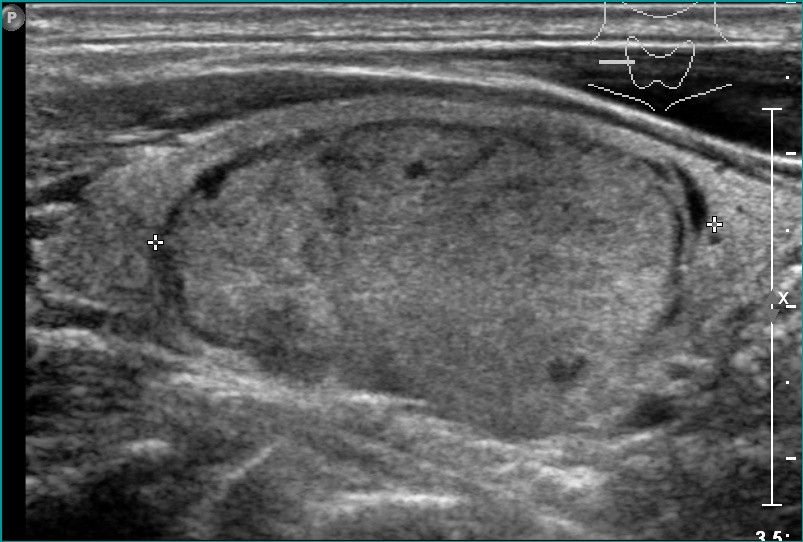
Thyroid sonography.
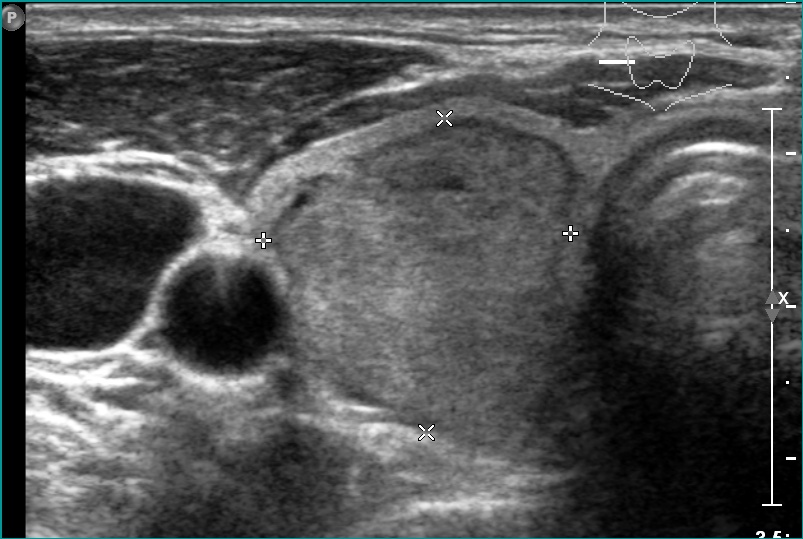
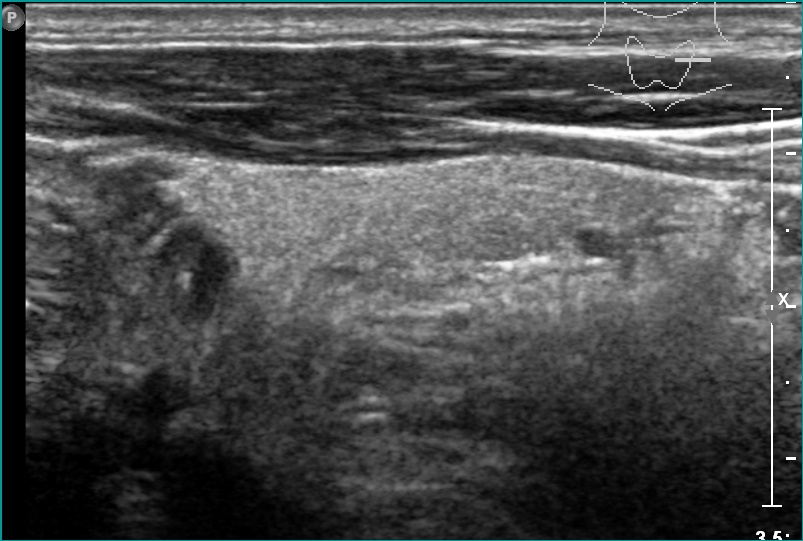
Grey-scale: all images. Transverse: image 2. Calipers are placed on images 1 and 2.
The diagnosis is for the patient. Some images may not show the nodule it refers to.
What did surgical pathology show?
Benign.